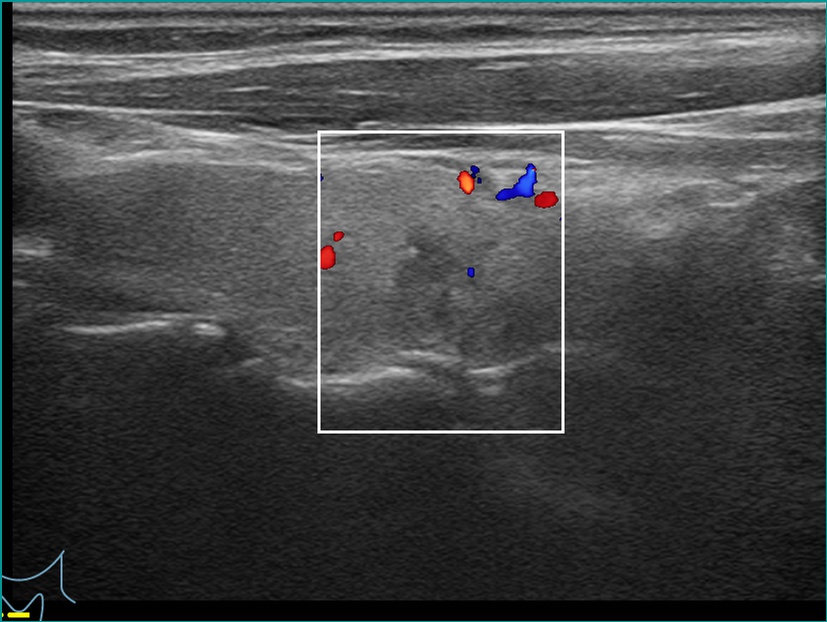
Neck ultrasound for thyroid disease.
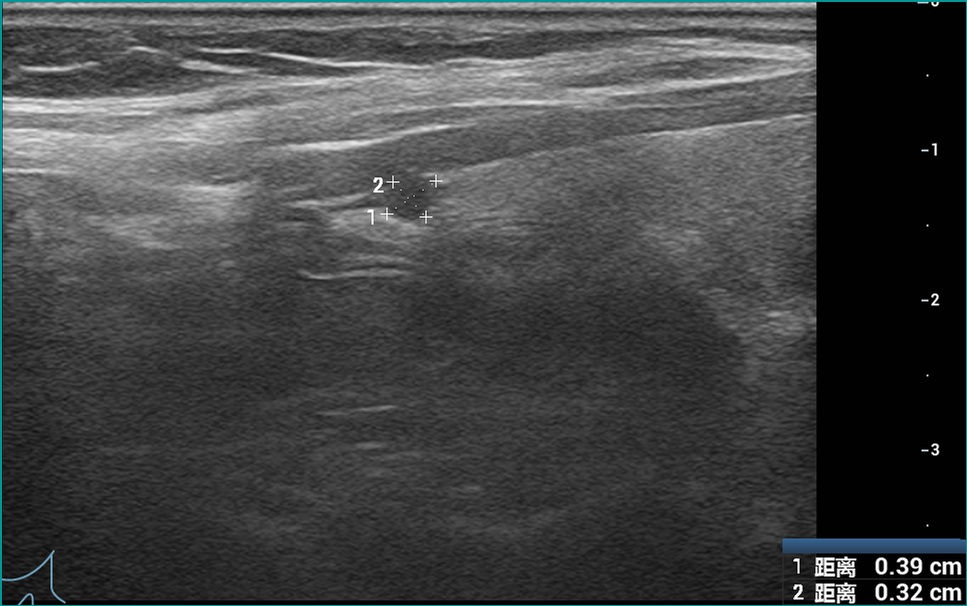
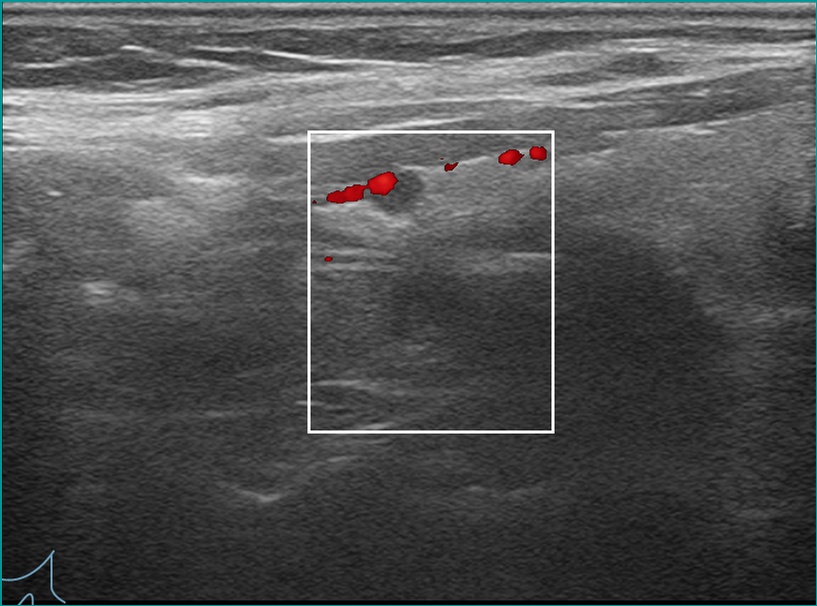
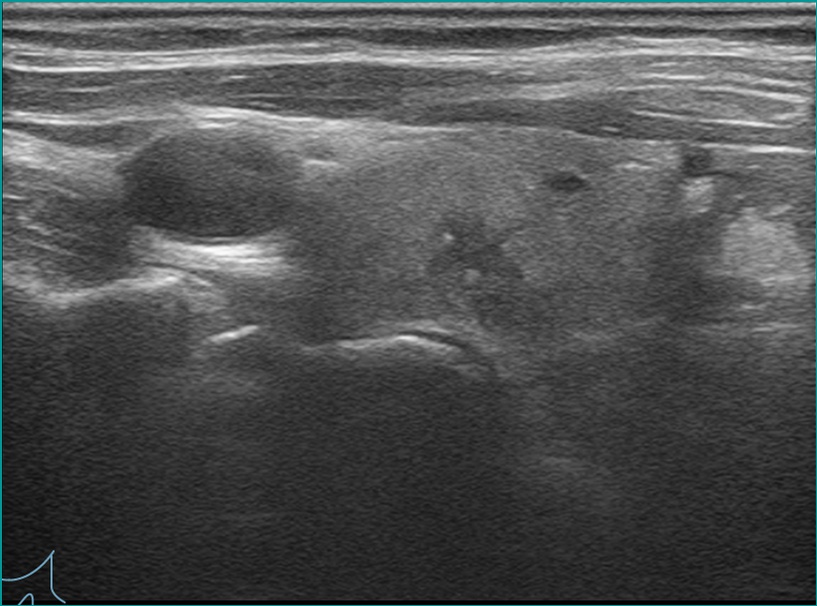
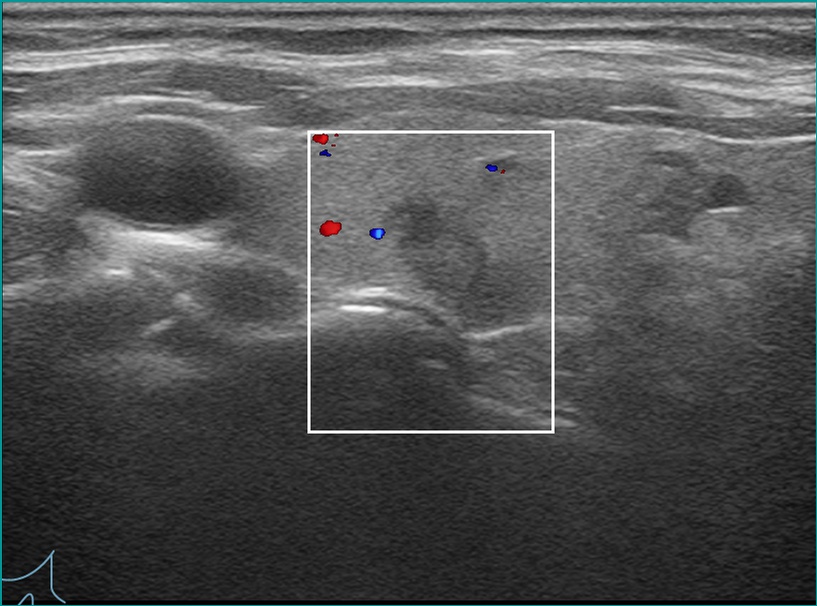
B-mode: images 2 and 4. Colour flow Doppler: image 1. Doppler mode: images 3 and 5. Transverse: image 4. Longitudinal: images 2 and 3. Calipers are placed on image 2.
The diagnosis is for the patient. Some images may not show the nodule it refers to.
Pathology outcome: malignant.